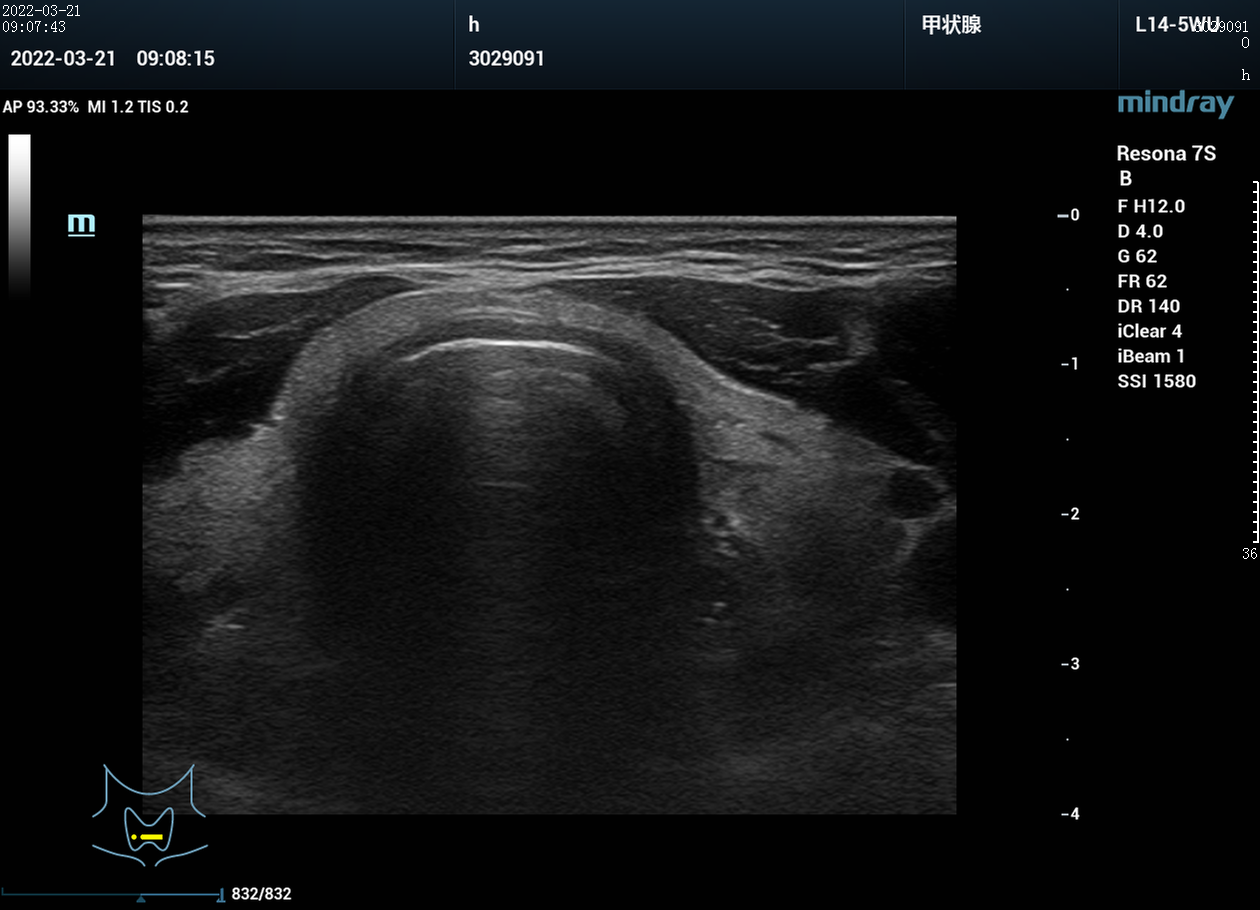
Thyroid sonography.
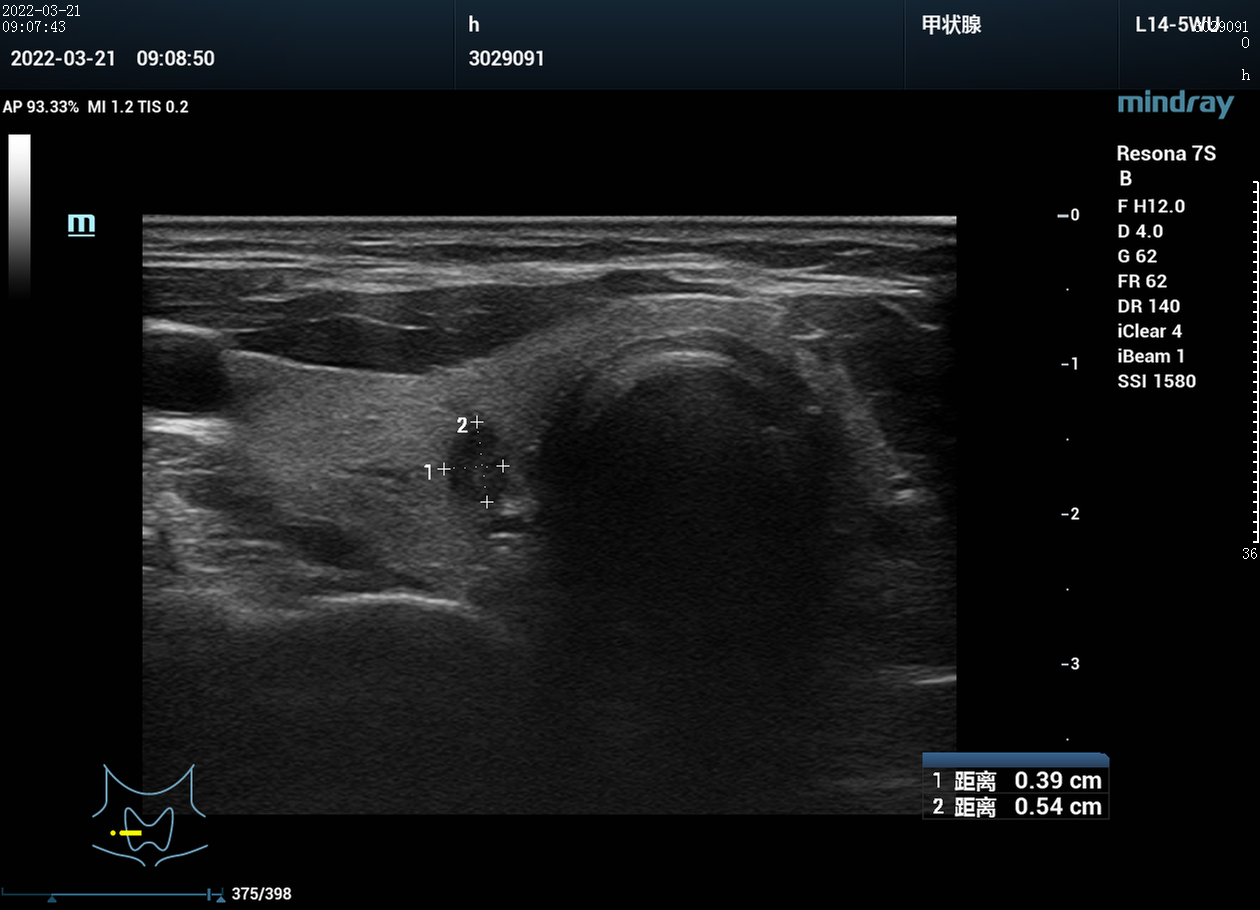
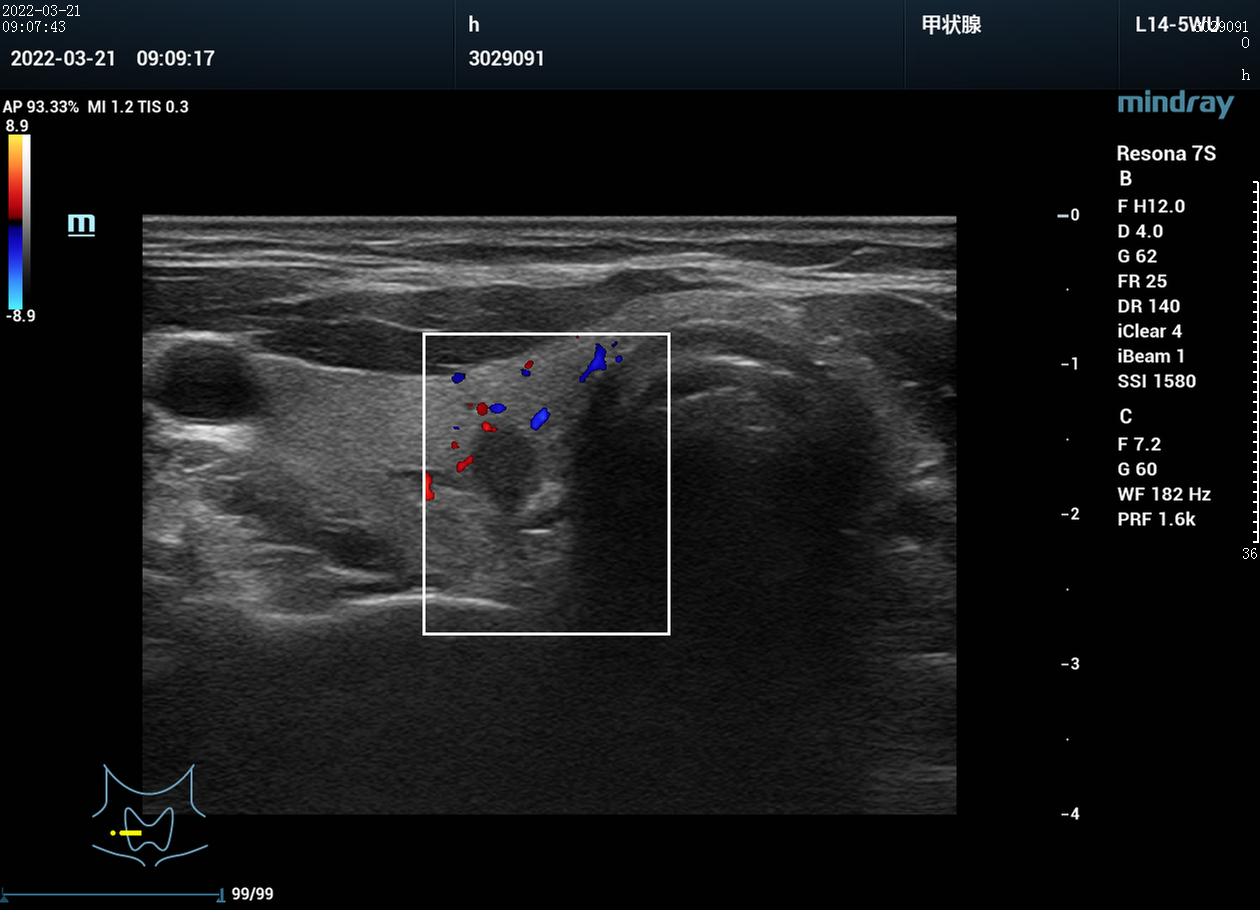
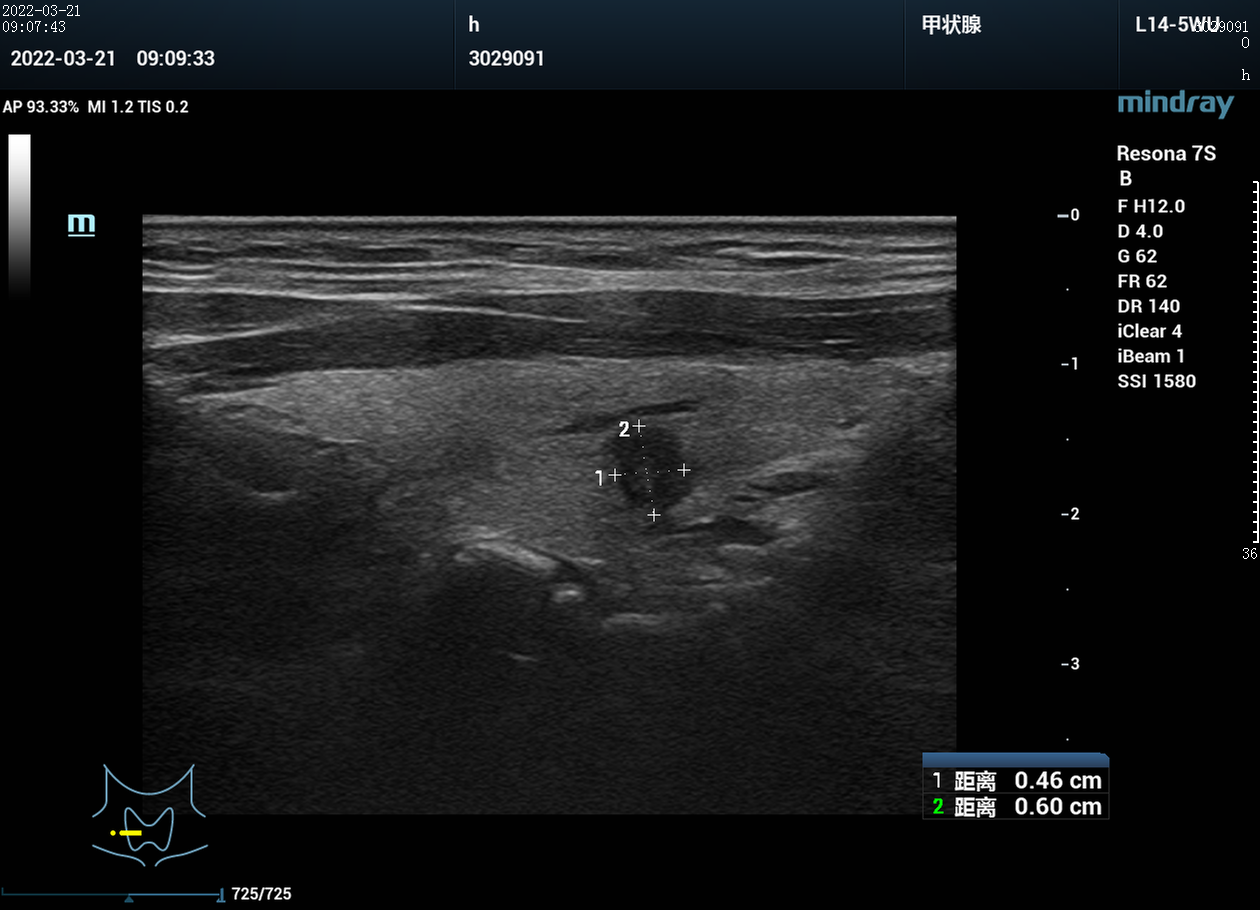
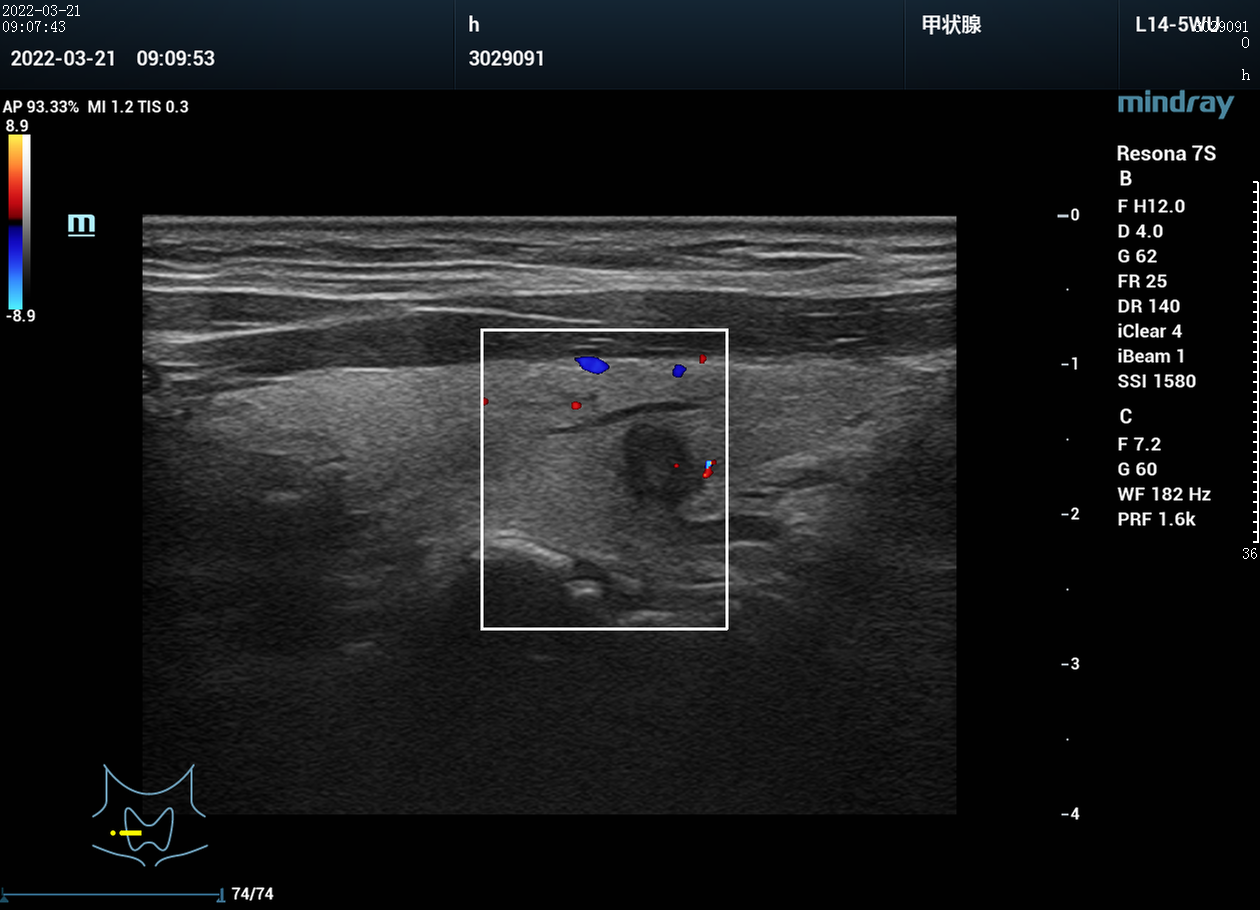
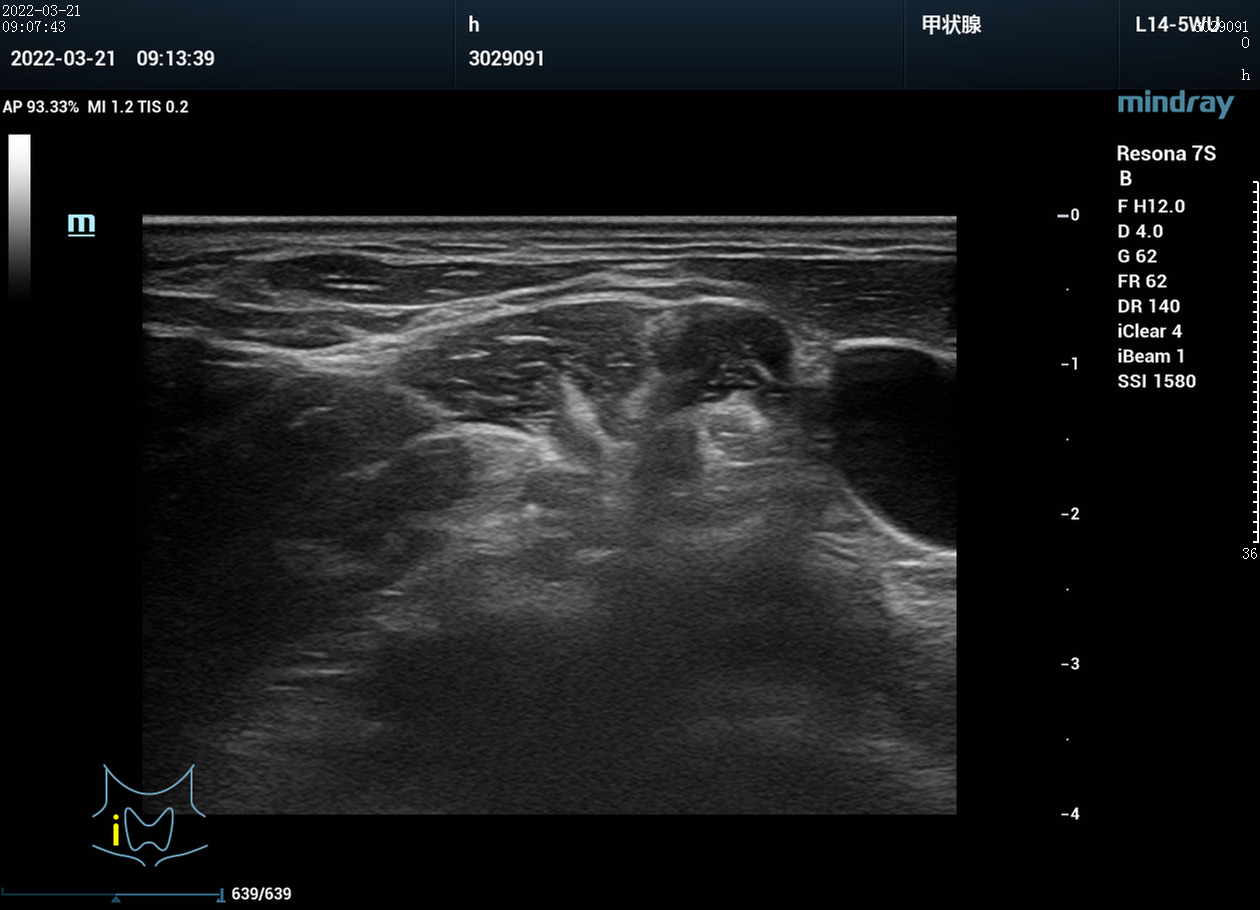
Grey-scale: images 1, 2, 4 and 6. Colour Doppler: images 3 and 5. Transverse: images 1, 2, 3 and 6. Calipers are placed on images 2 and 4.
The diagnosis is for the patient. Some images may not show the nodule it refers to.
The patient had thyroid surgery, and histology showed a malignant tumour.